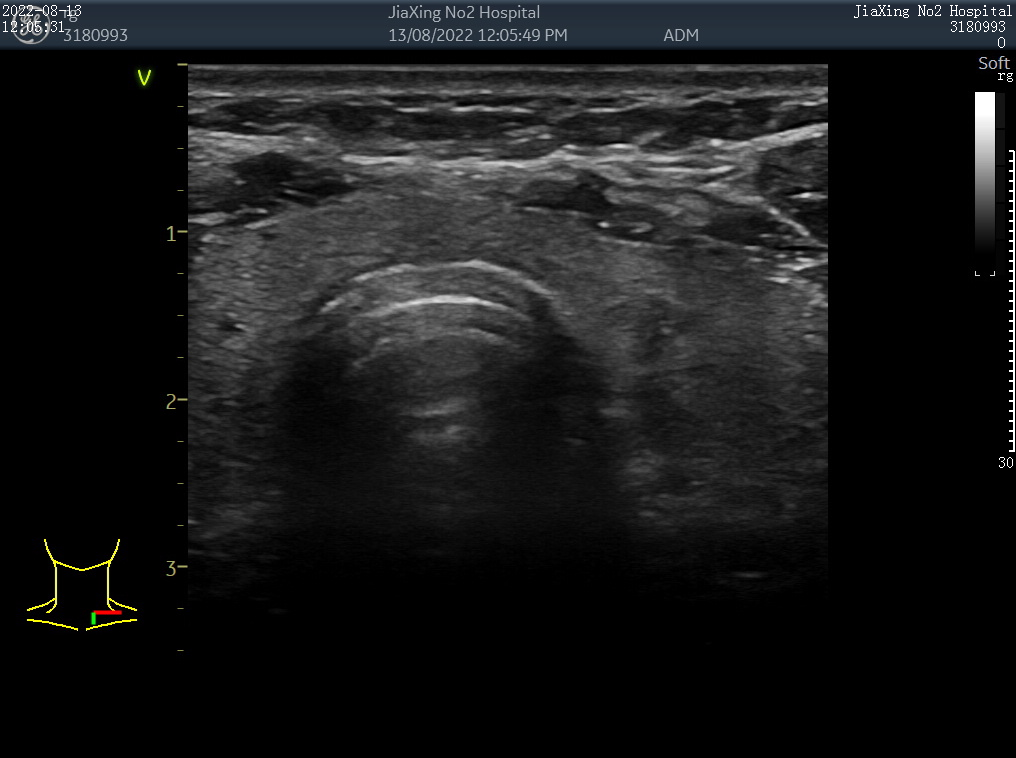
Neck ultrasound for thyroid disease.
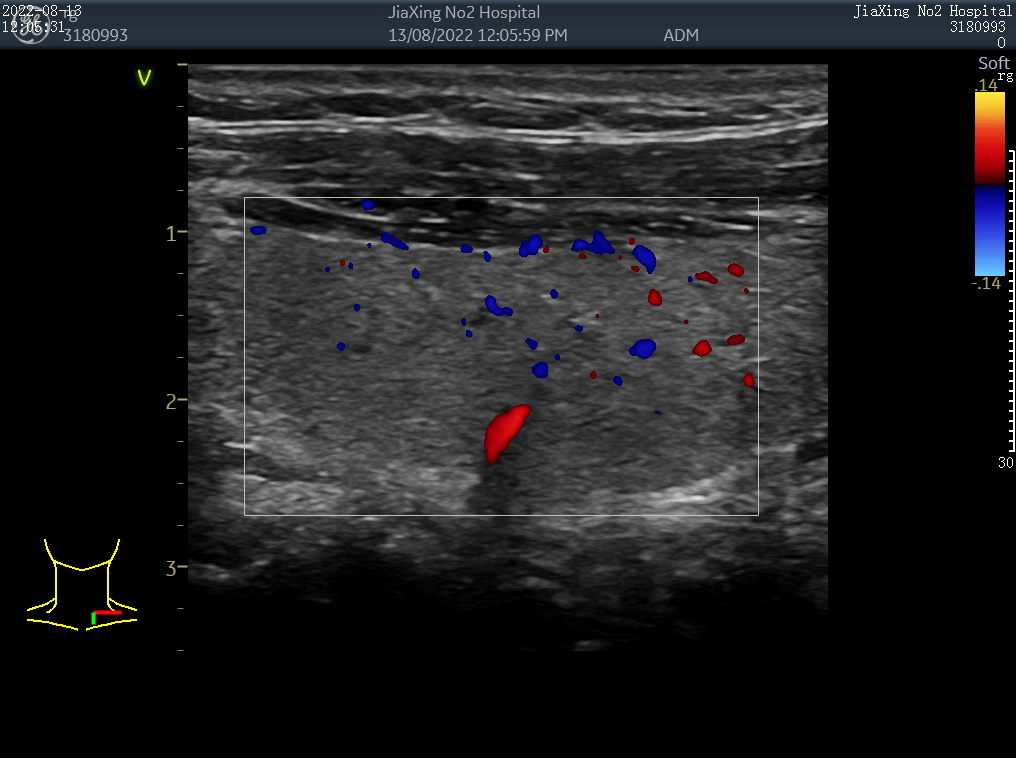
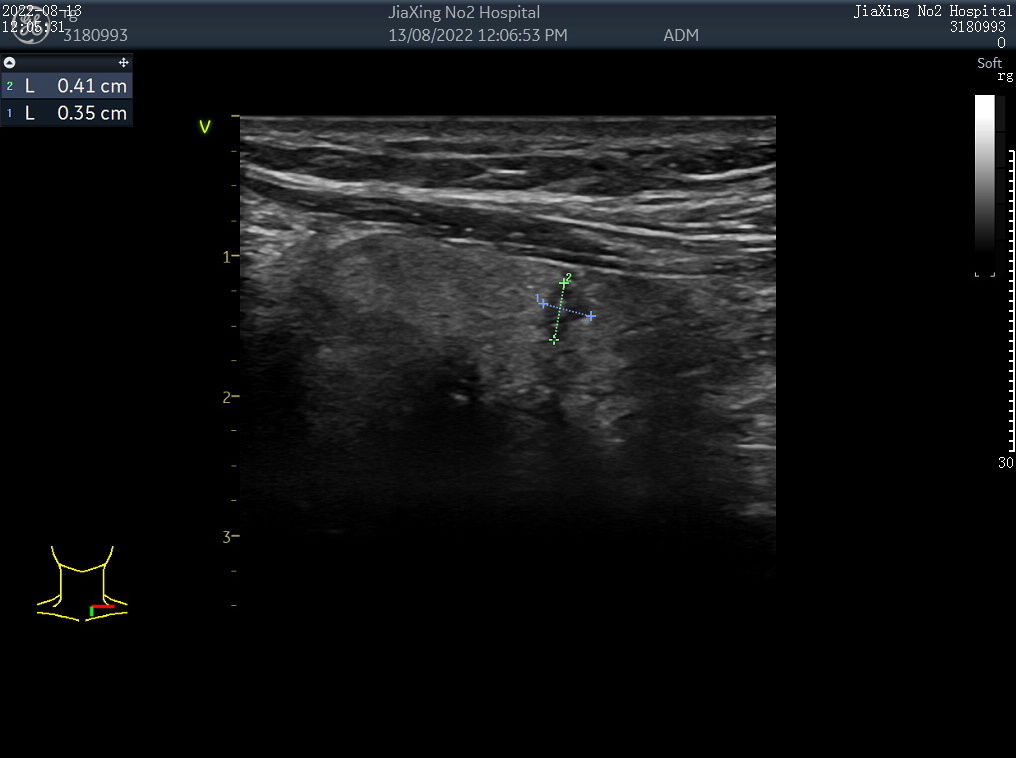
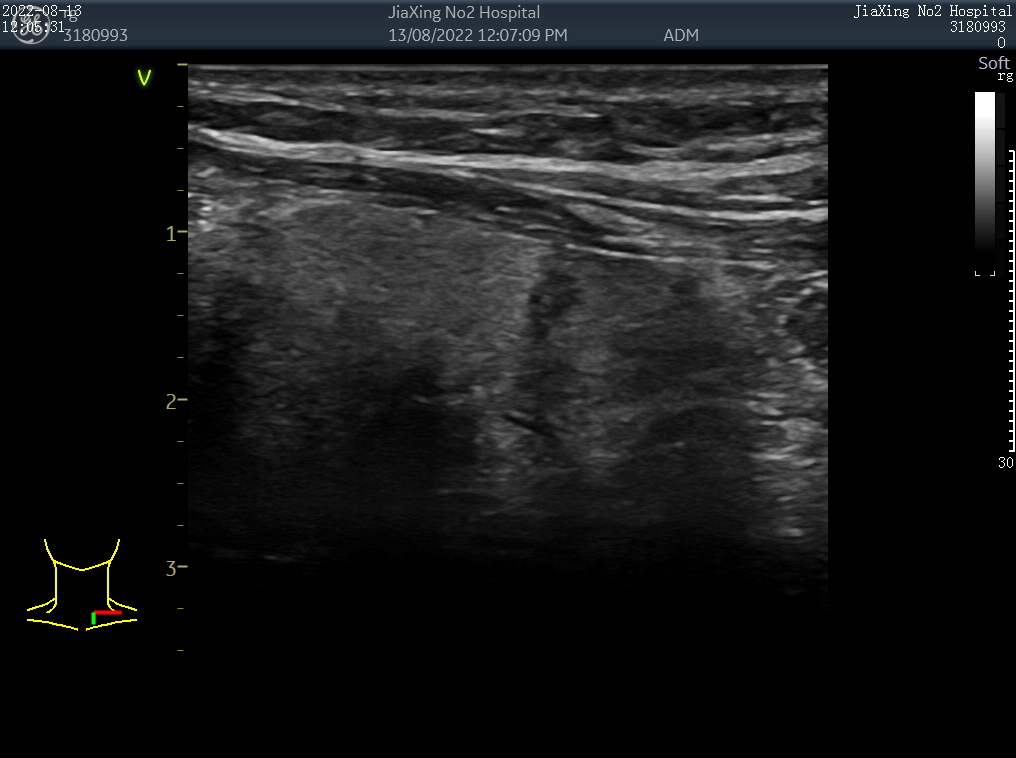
B-mode: images 1, 3 and 4. Colour flow Doppler: image 2. Transverse: image 1. Calipers on image 3.
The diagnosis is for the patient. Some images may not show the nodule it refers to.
Surgical histology: malignant.